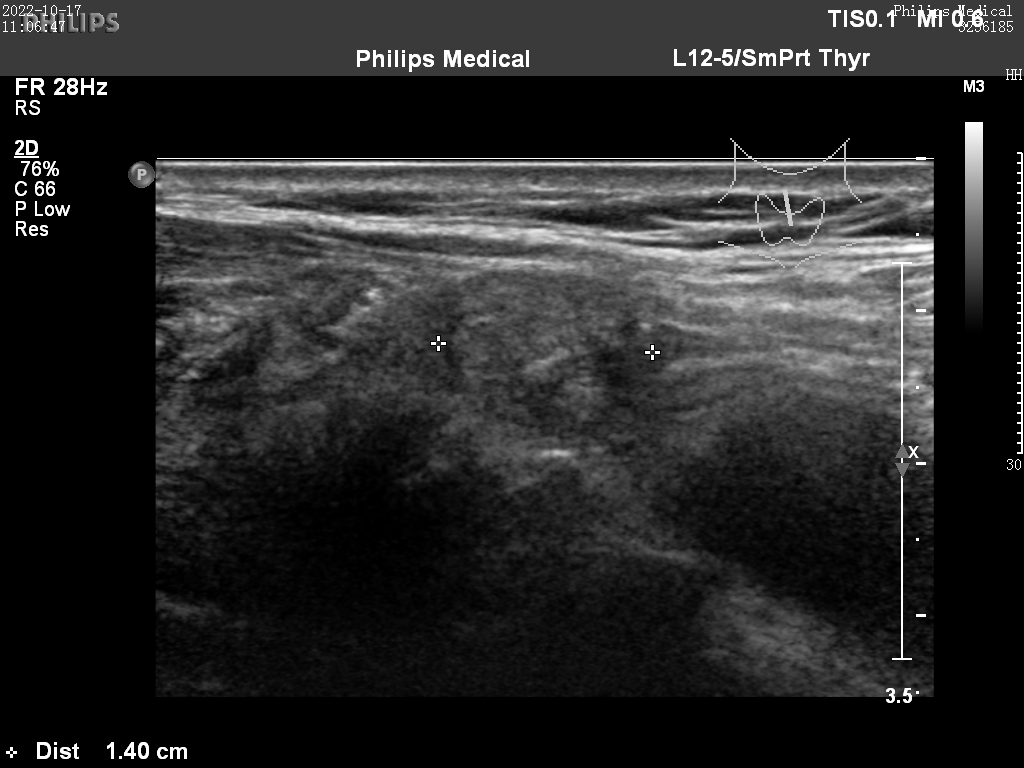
Thyroid ultrasound examination.
Image 1: B-mode, calipers placed.
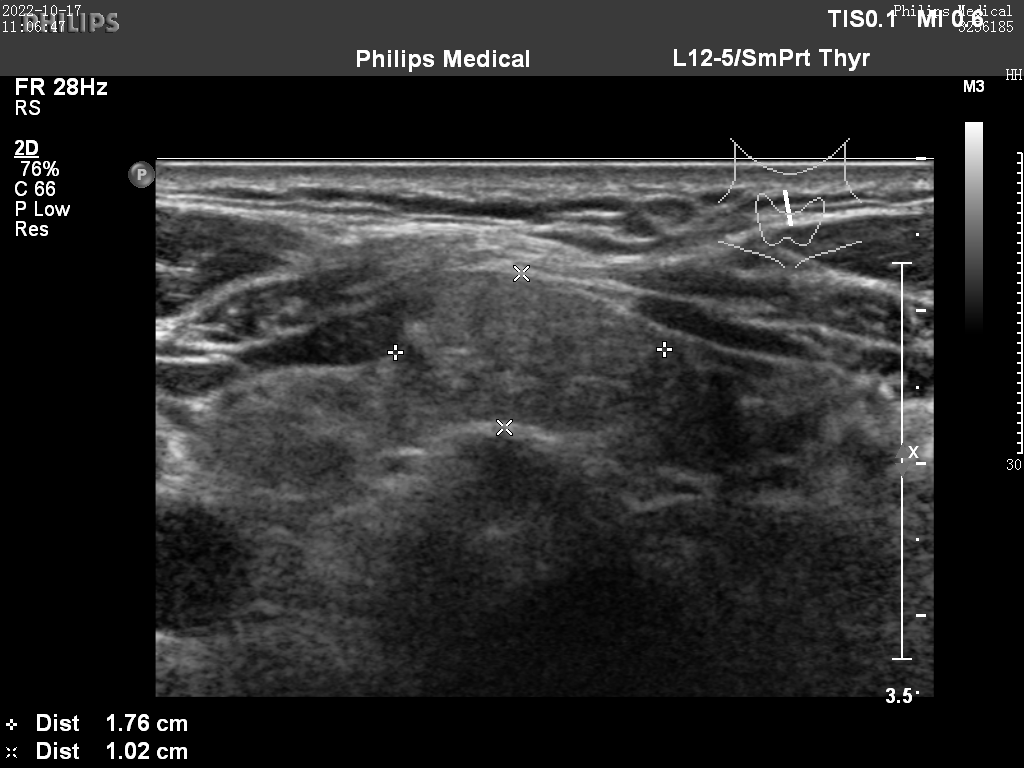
Image 2: B-mode, longitudinal, calipers placed.
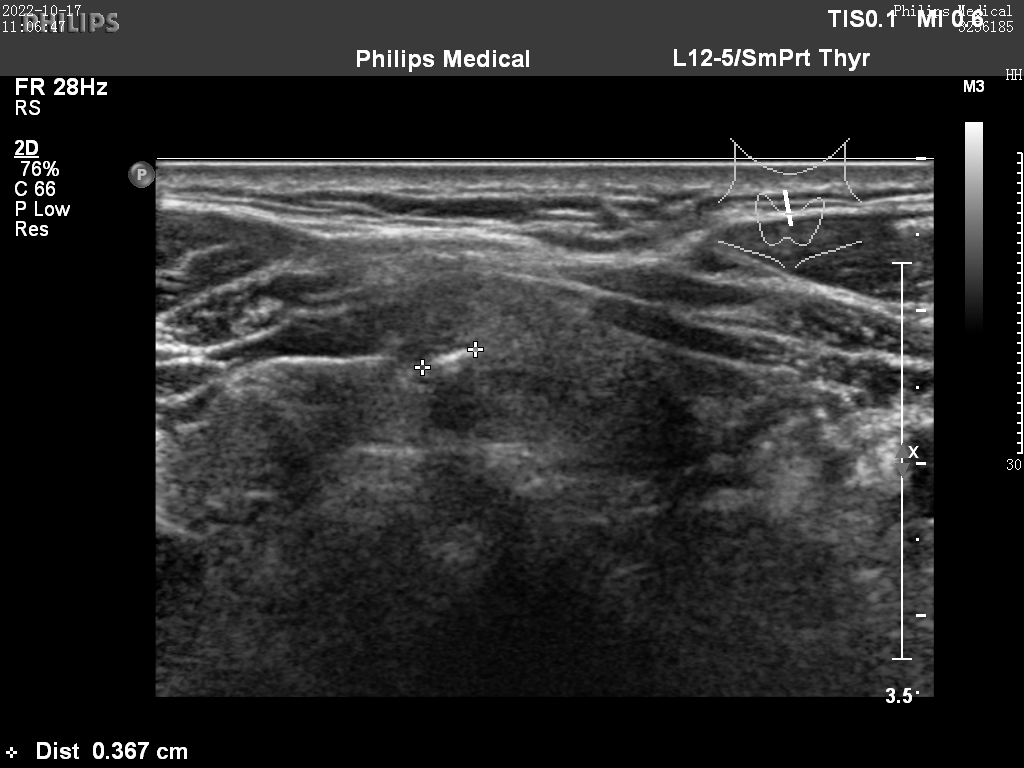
Image 3: B-mode, calipers placed.
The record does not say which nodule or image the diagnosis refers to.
Histology (surgical specimen): benign.